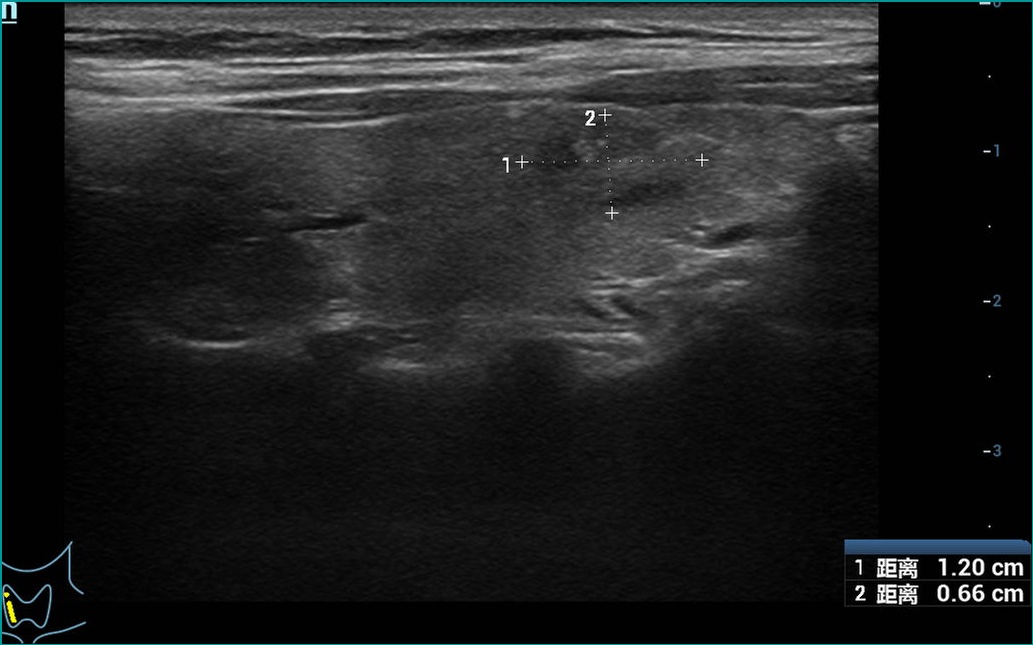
Neck ultrasound for thyroid disease.
Image 1: B-mode, with calipers.
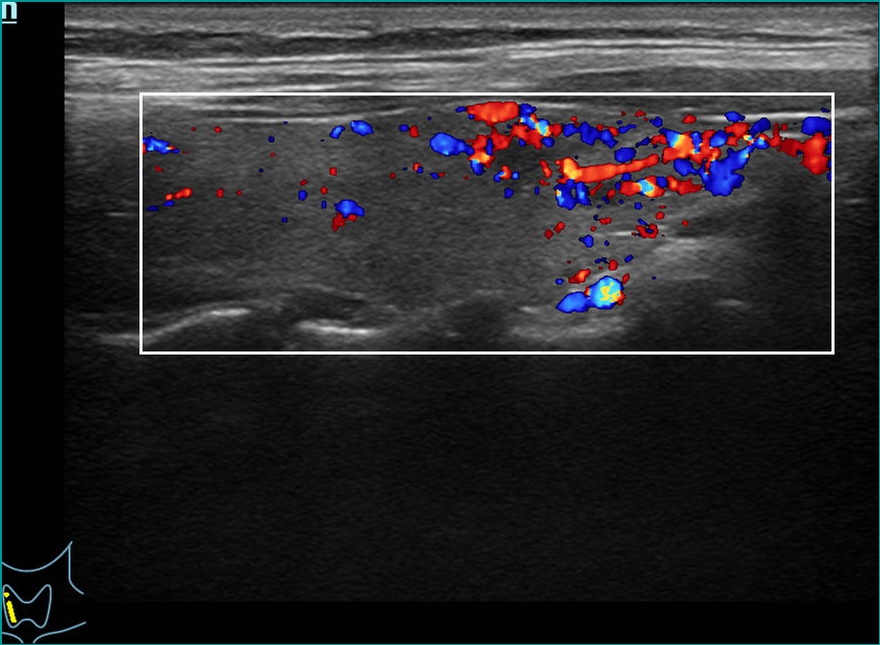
Image 2: Colour Doppler, longitudinal.
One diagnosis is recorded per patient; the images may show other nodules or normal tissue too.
Pathology outcome: malignant.